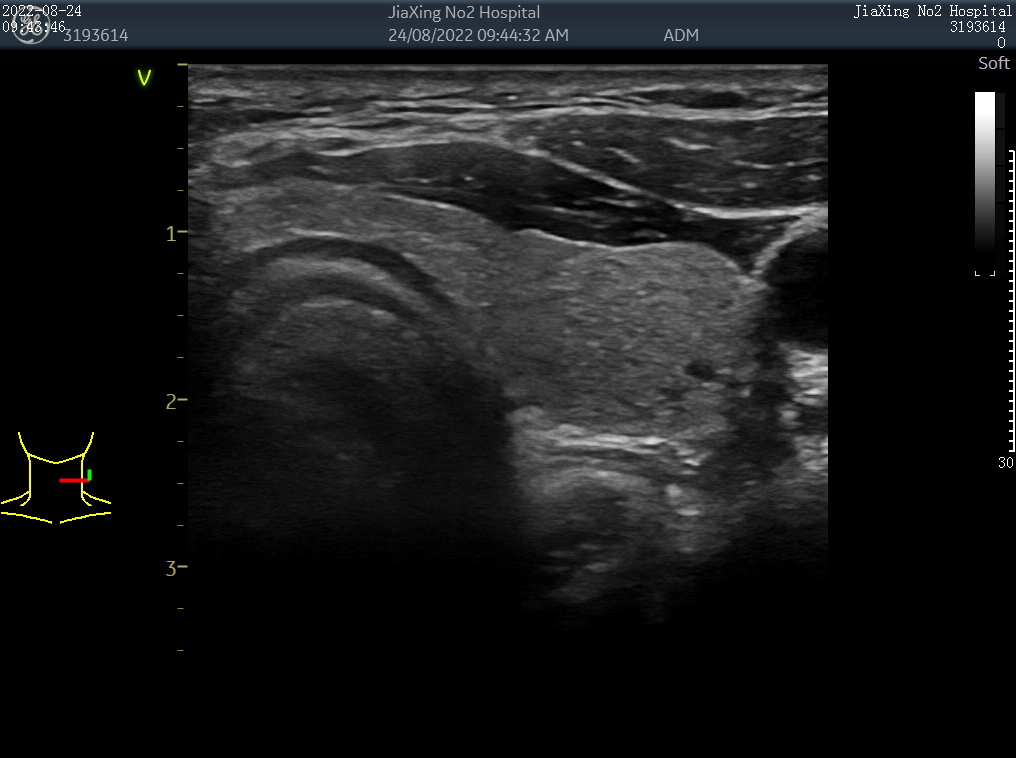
Ultrasound of the thyroid gland.
Image 1: Grey-scale, transverse.
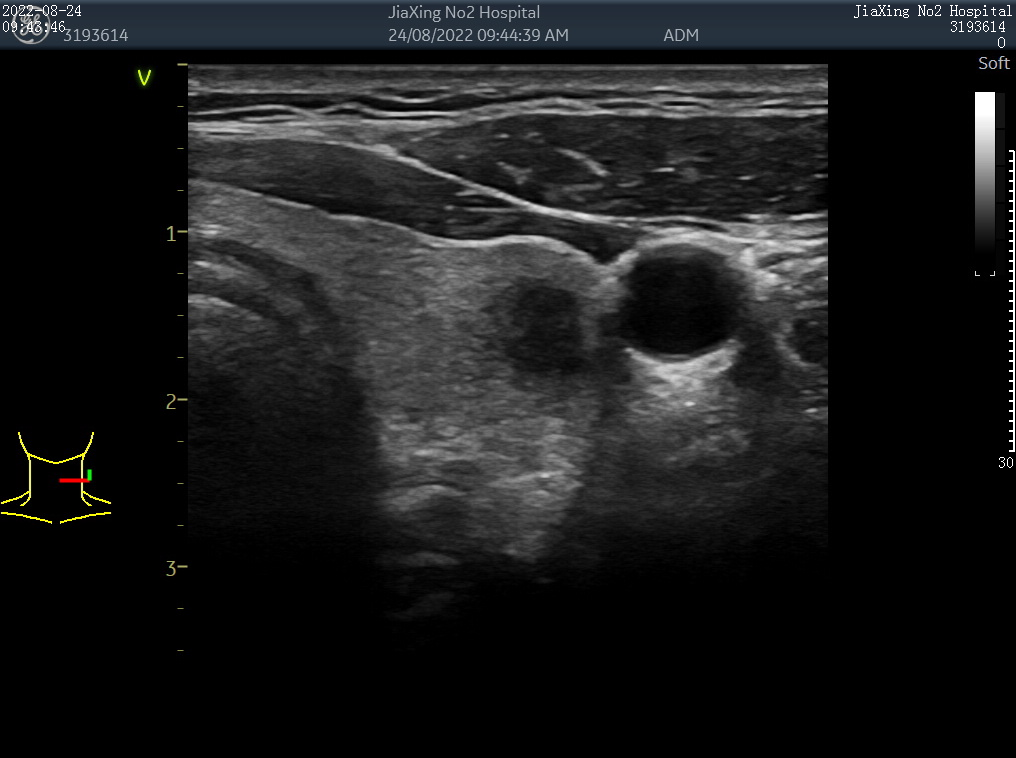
Image 2: Grey-scale, transverse.
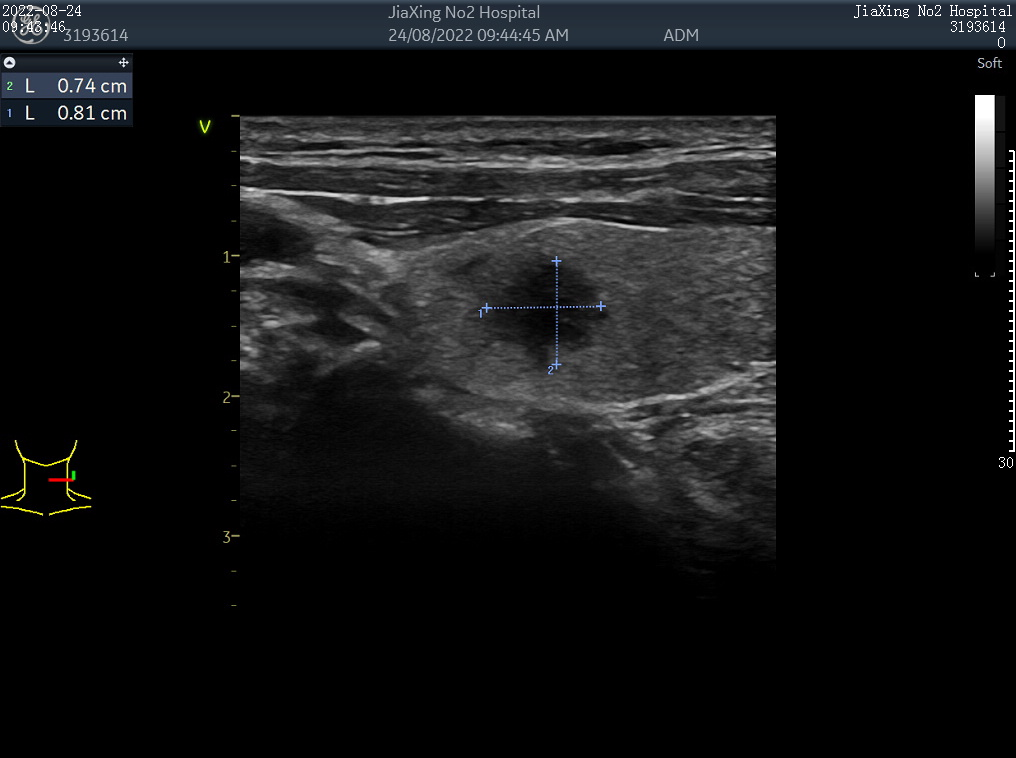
Image 3: Grey-scale, calipers placed.
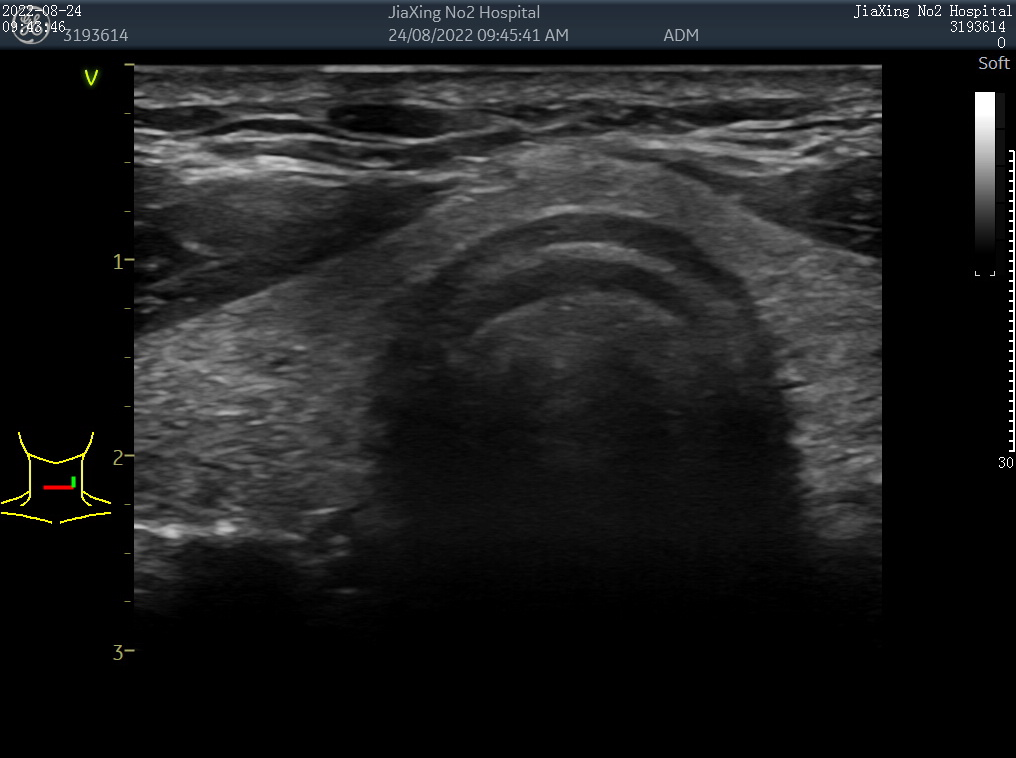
Image 4: Grey-scale, transverse.
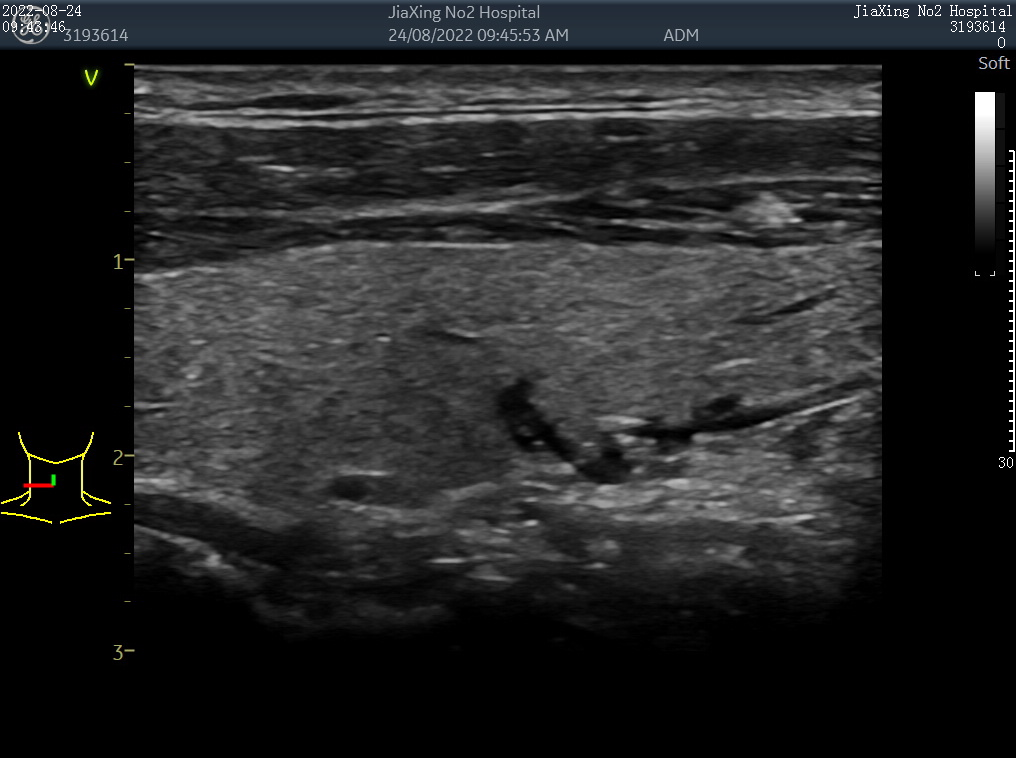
Image 5: Grey-scale.
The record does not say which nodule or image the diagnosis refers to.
Pathology after thyroid surgery: benign.